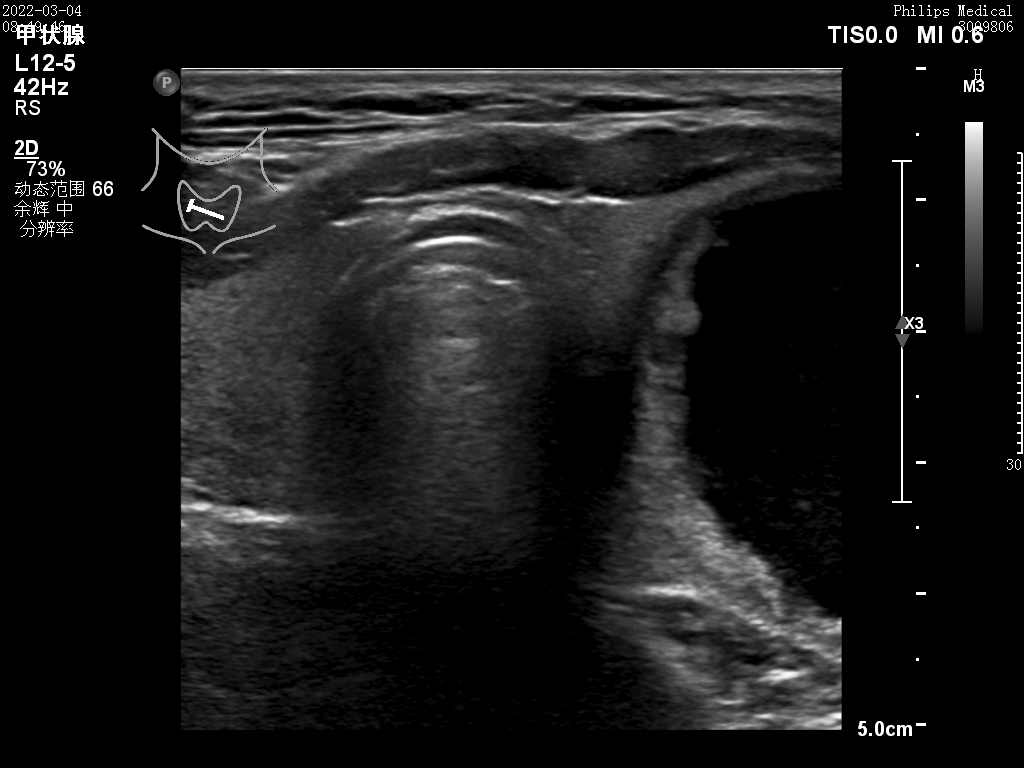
Thyroid and neck sonography.
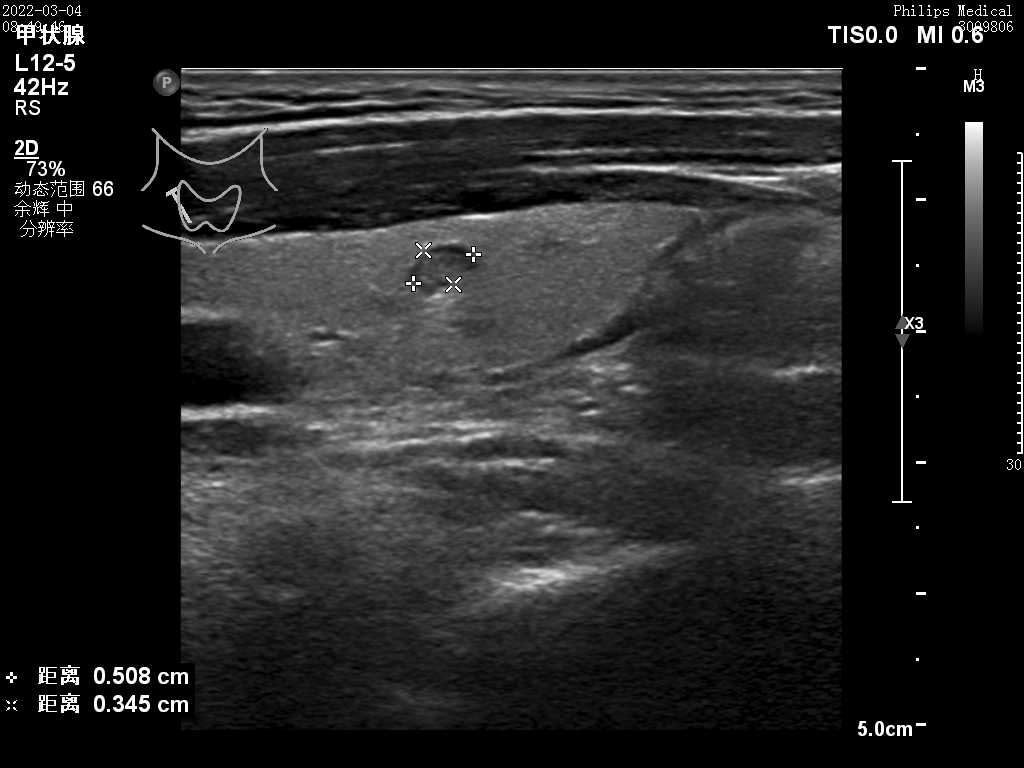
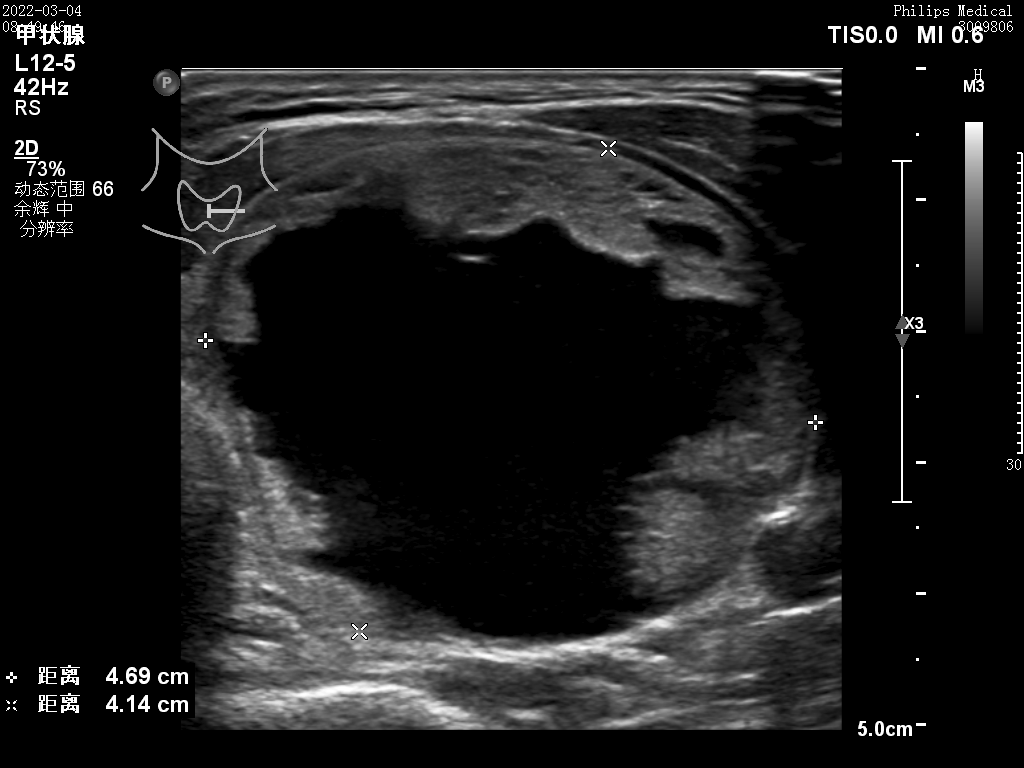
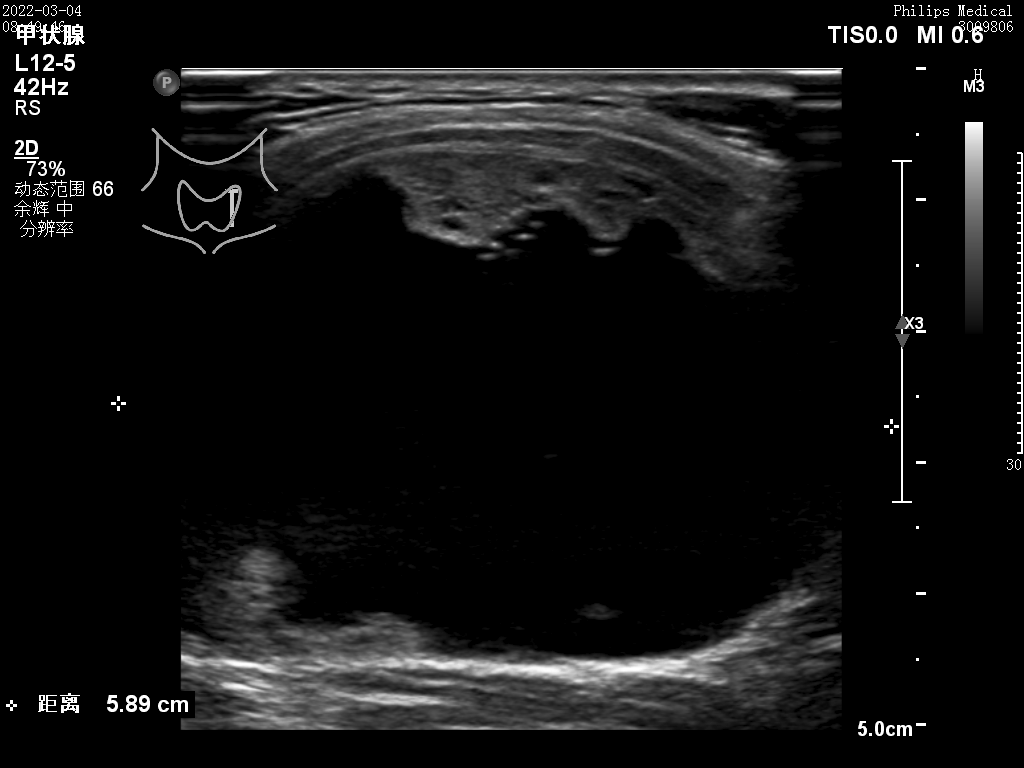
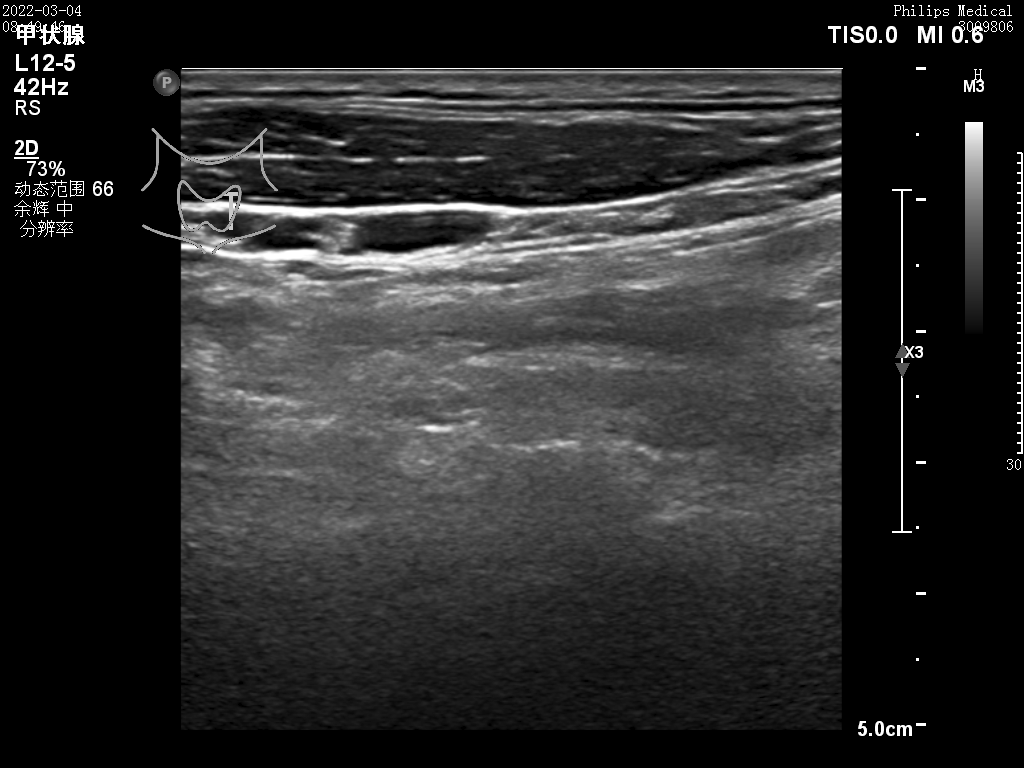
Grey-scale: all images. Transverse: images 1 and 3. Longitudinal: image 4. Calipers are placed on images 2, 3 and 4.
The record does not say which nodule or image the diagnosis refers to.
Pathology after thyroid surgery: benign.